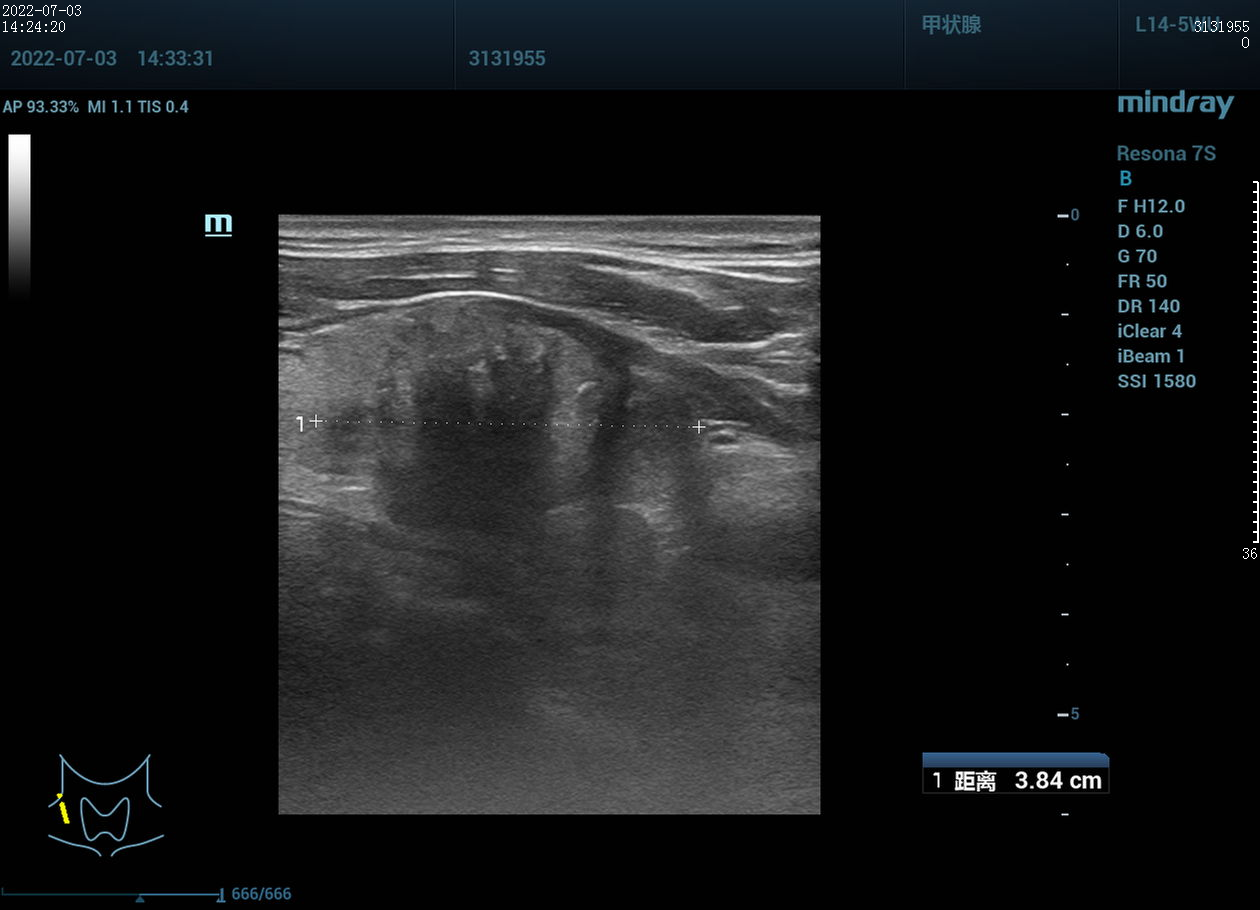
Ultrasound of the thyroid gland.
Image 1: B-mode, longitudinal, calipers placed.
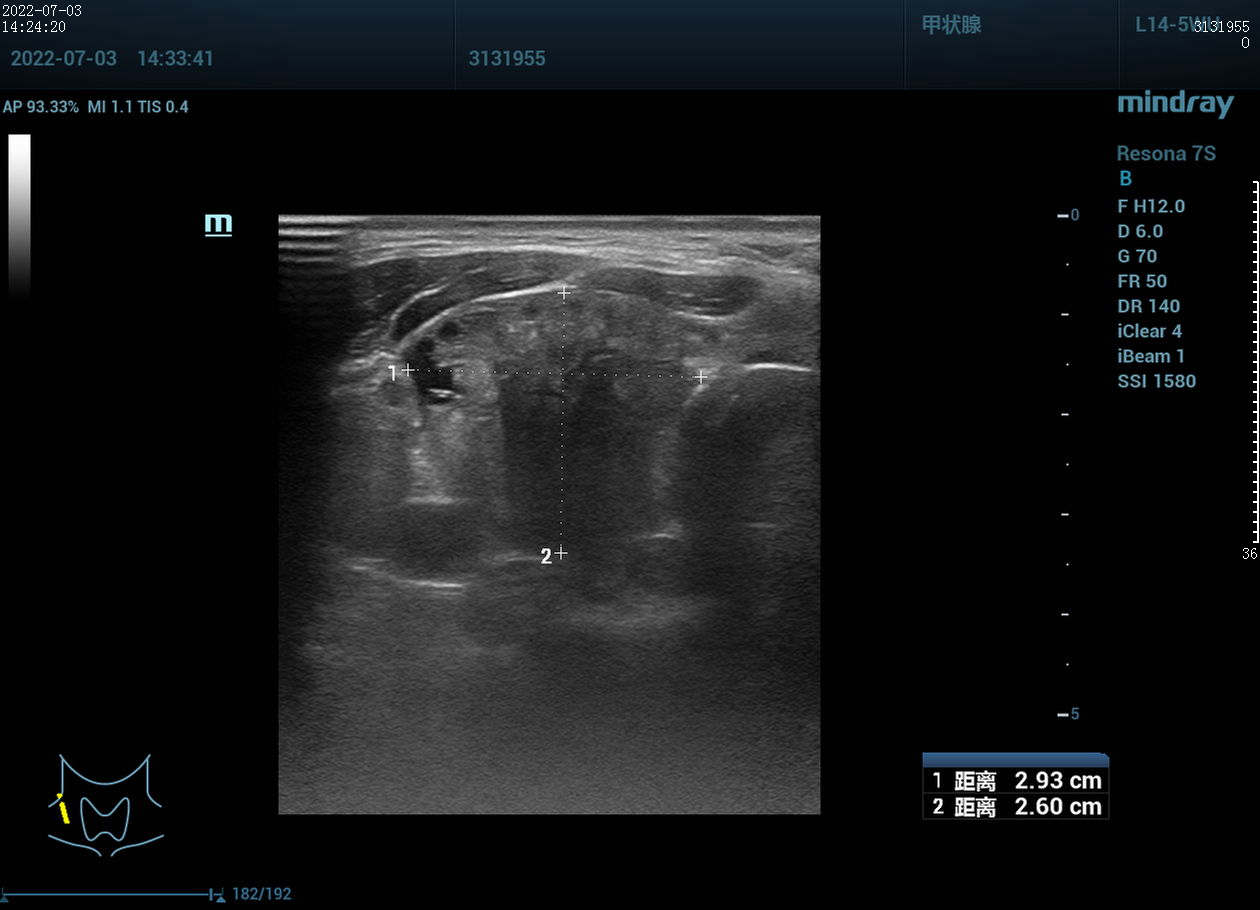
Image 2: B-mode, calipers placed.
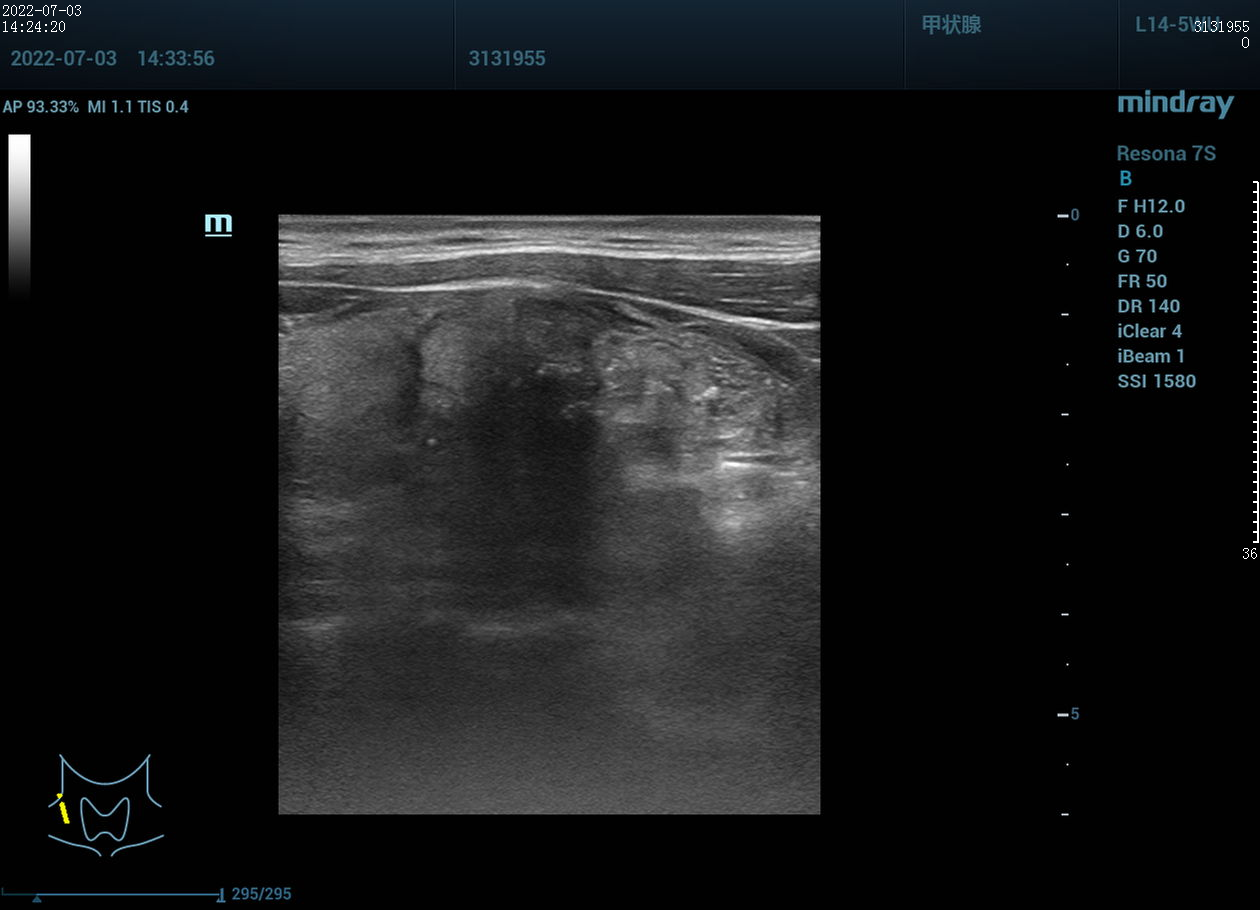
Image 3: B-mode.
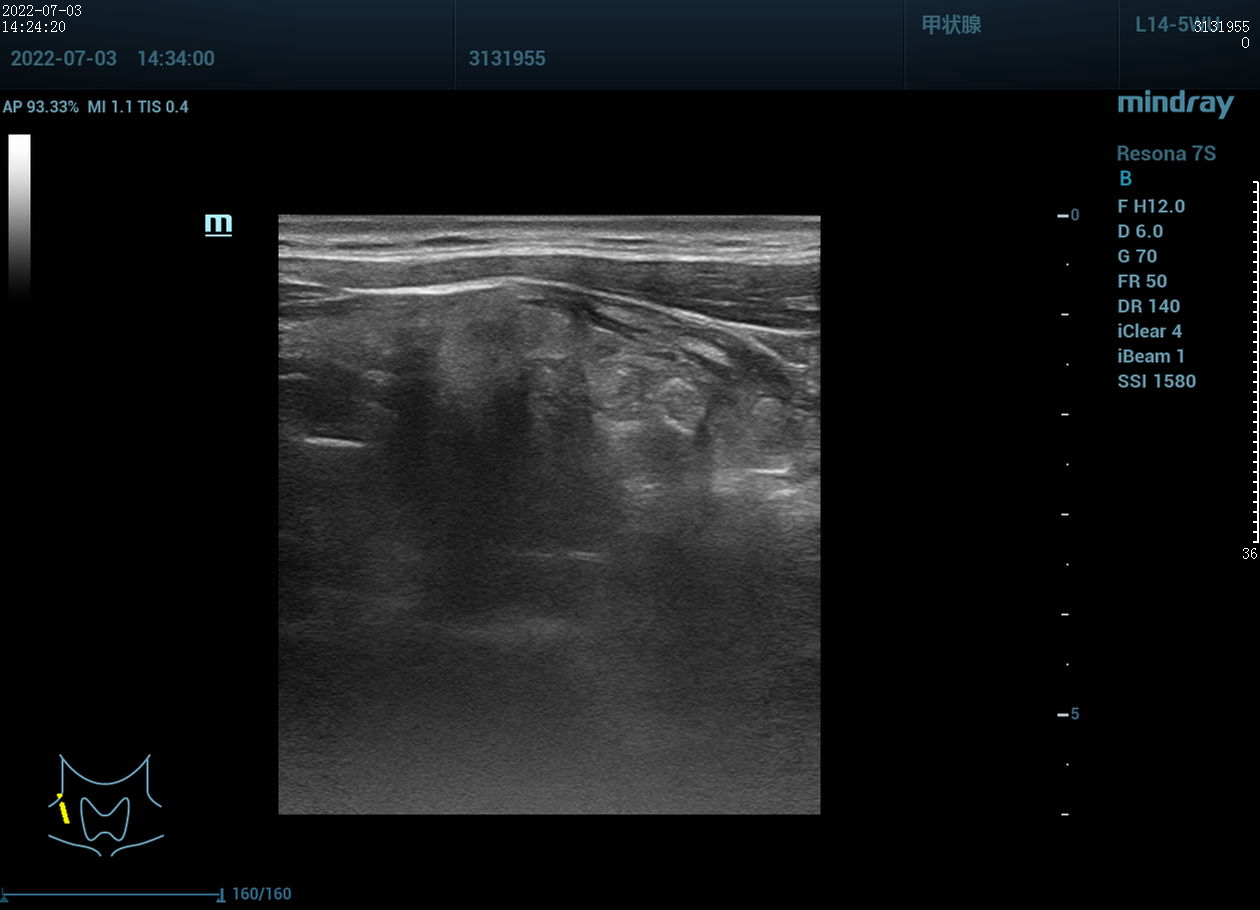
Image 4: B-mode.
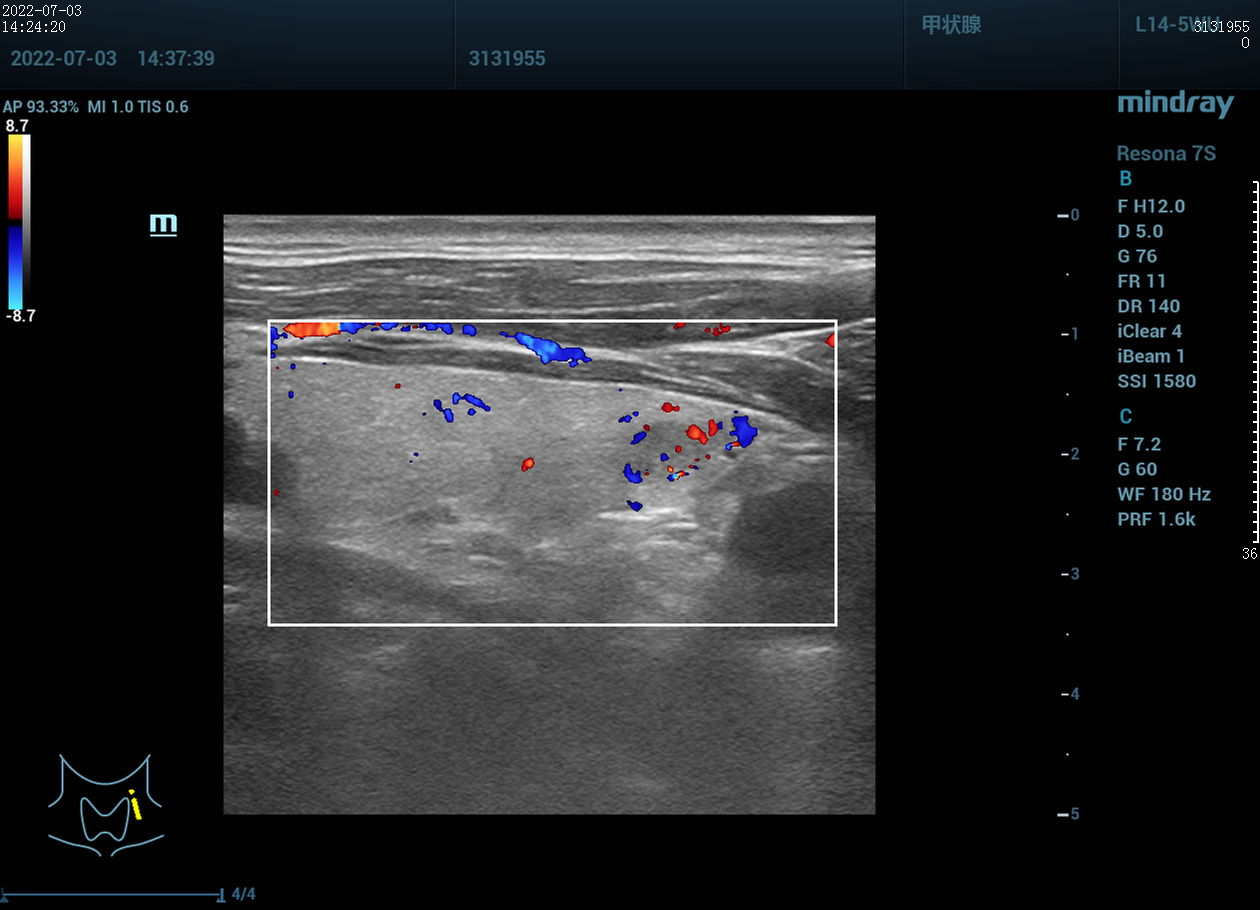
Image 5: Colour Doppler.
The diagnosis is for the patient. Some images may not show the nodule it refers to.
Surgical histology: malignant.